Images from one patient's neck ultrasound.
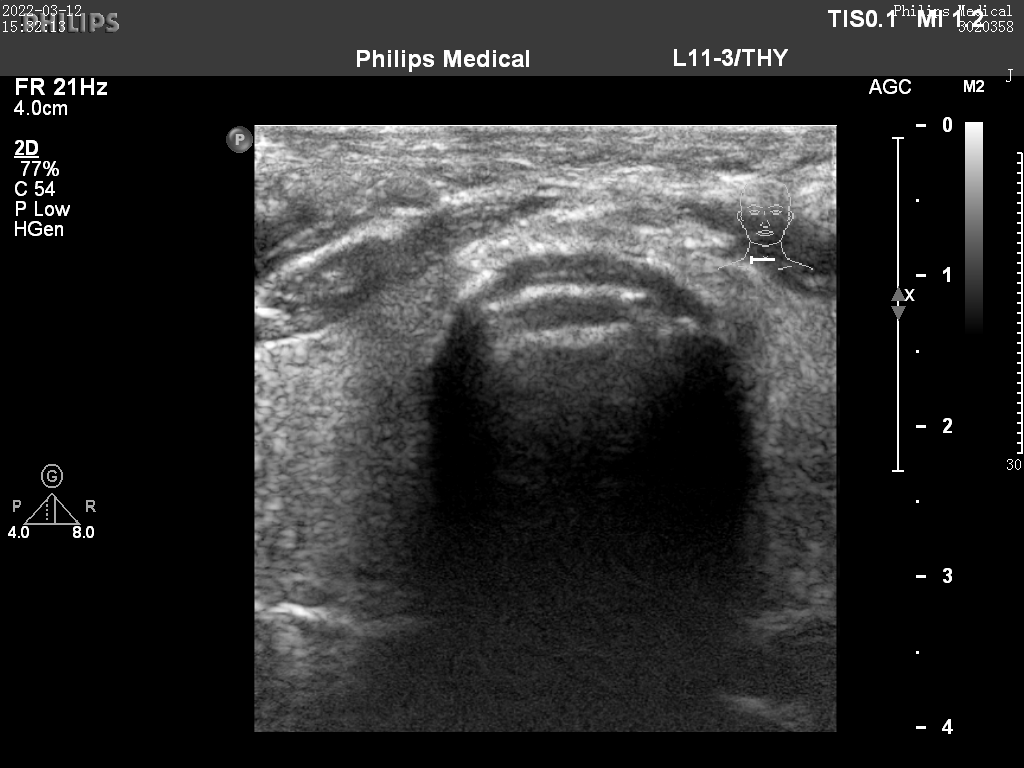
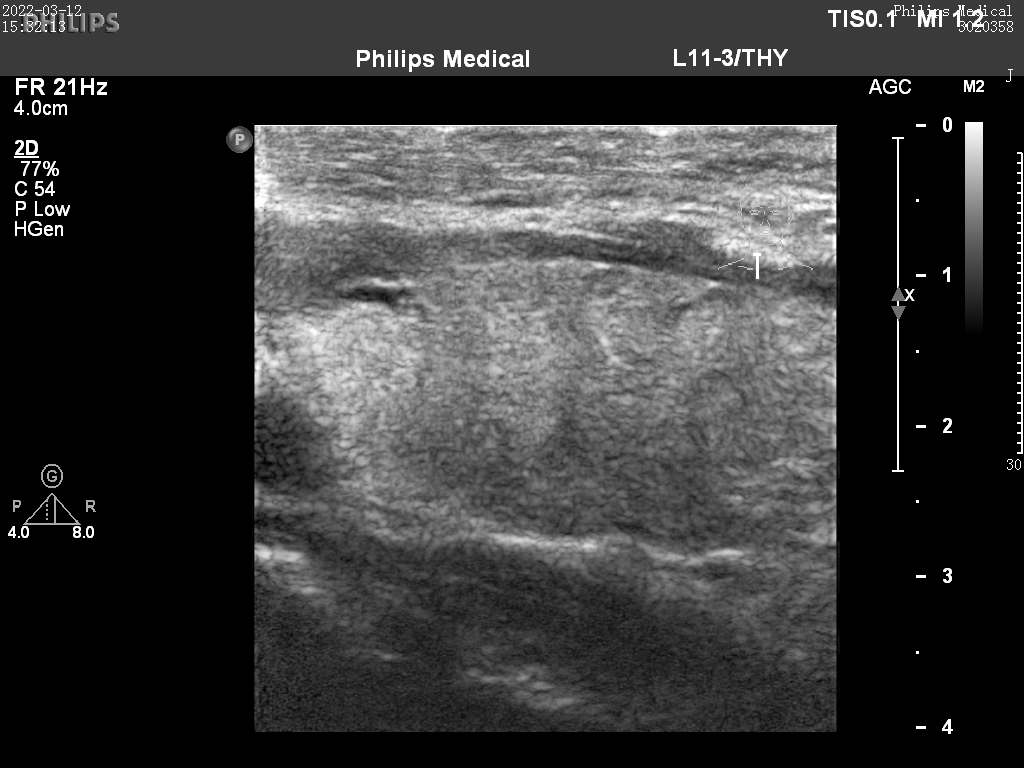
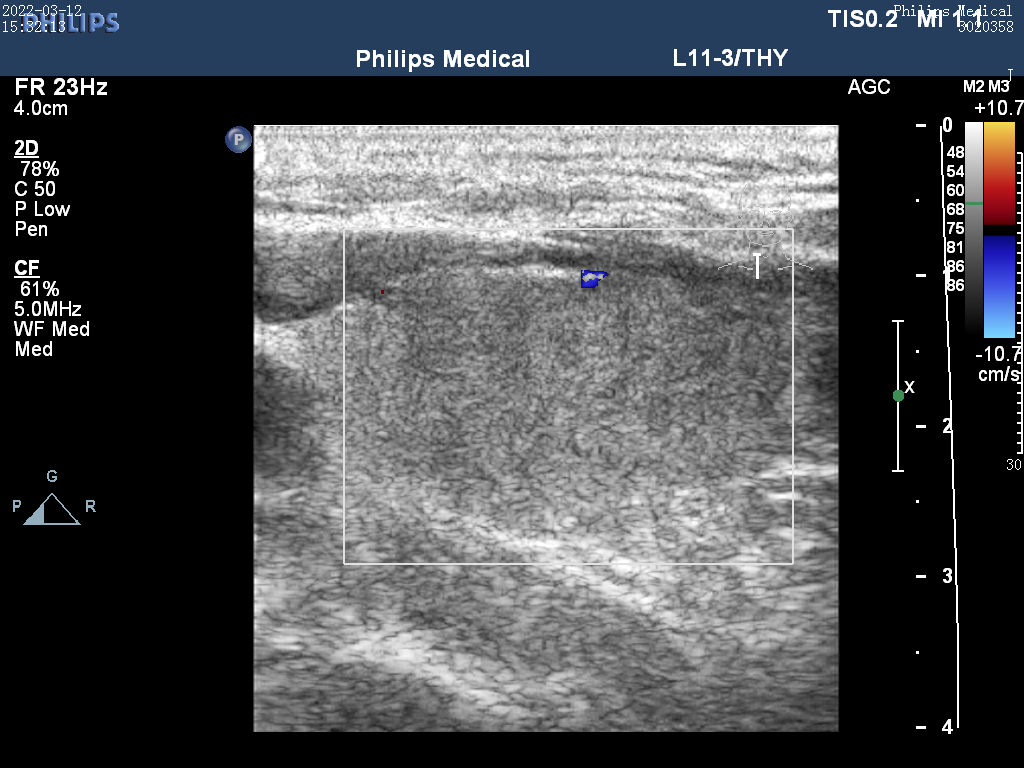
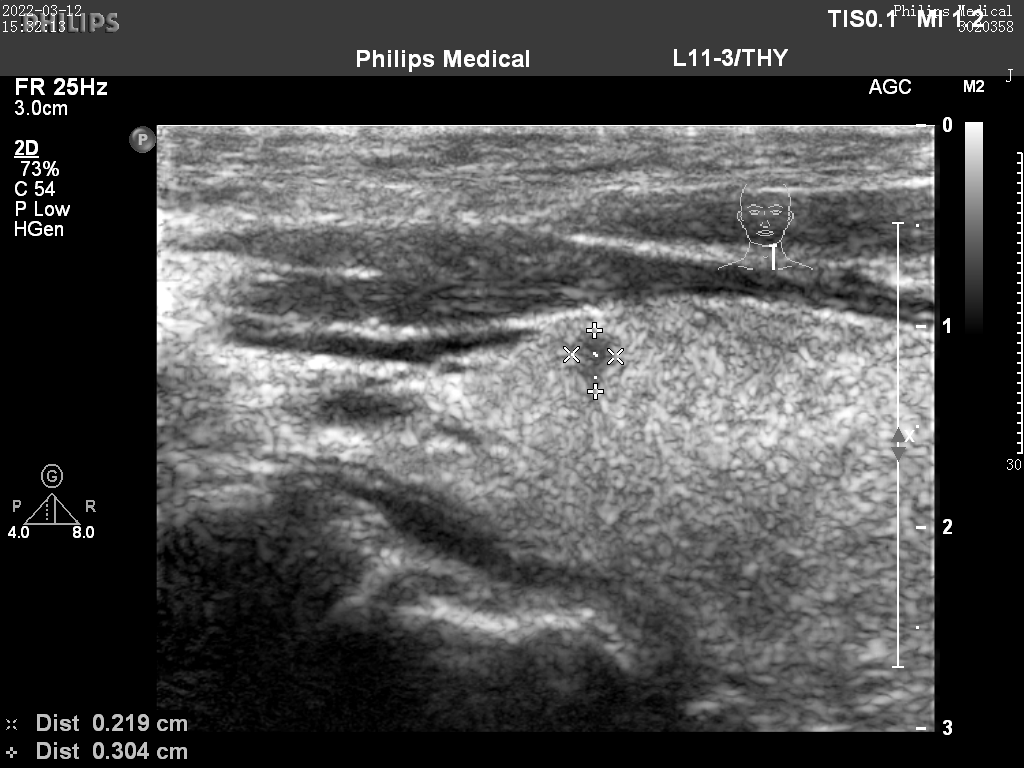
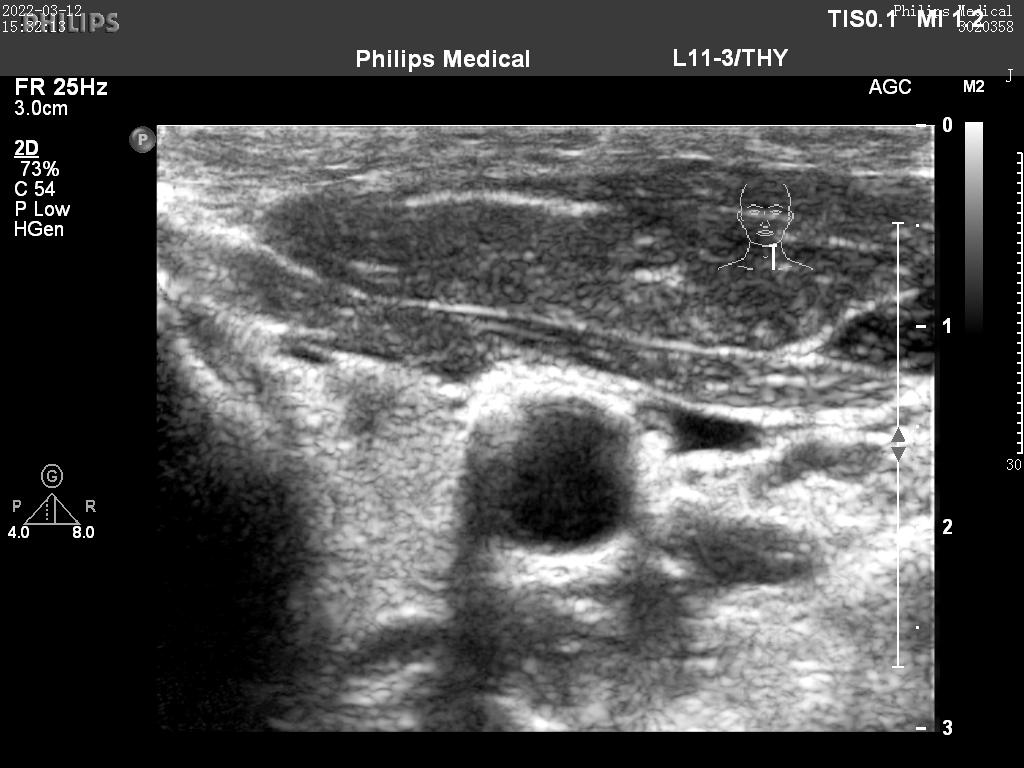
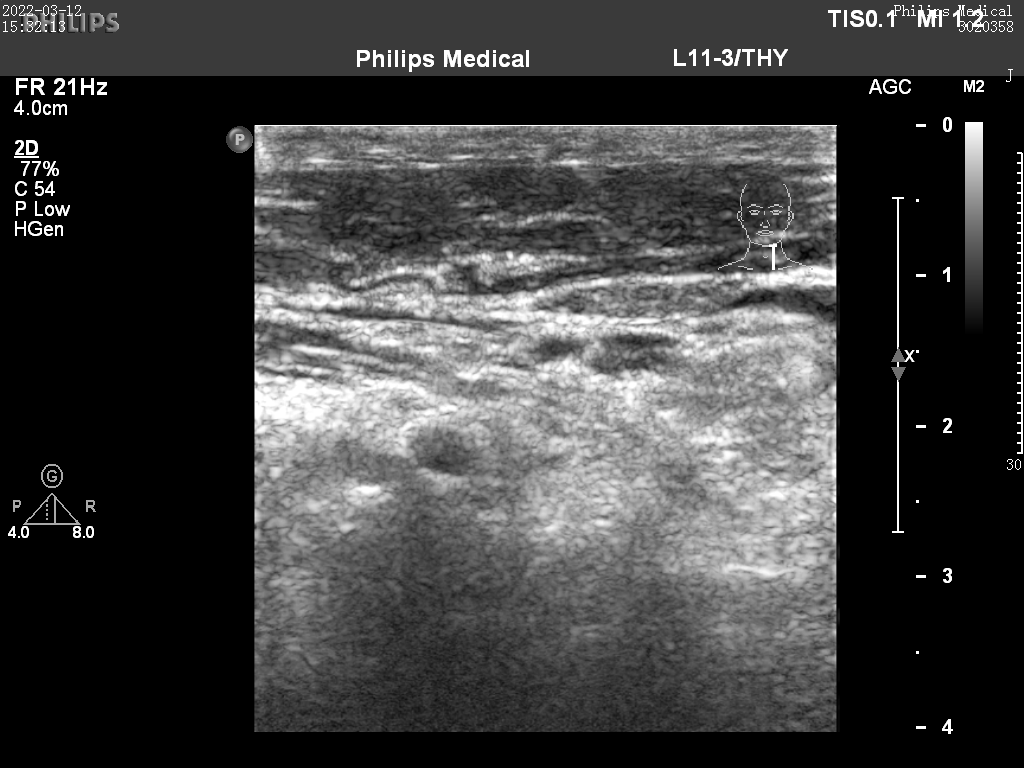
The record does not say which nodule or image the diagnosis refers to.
{"images": [{"image": 1, "mode": "B-mode", "plane": "transverse", "calipers": false}, {"image": 2, "mode": "B-mode", "plane": null, "calipers": false}, {"image": 3, "mode": "colour Doppler", "plane": "longitudinal", "calipers": false}, {"image": 4, "mode": "B-mode", "plane": null, "calipers": true}, {"image": 5, "mode": "B-mode", "plane": null, "calipers": false}, {"image": 6, "mode": "B-mode", "plane": null, "calipers": false}], "surgical_pathology": "malignant"}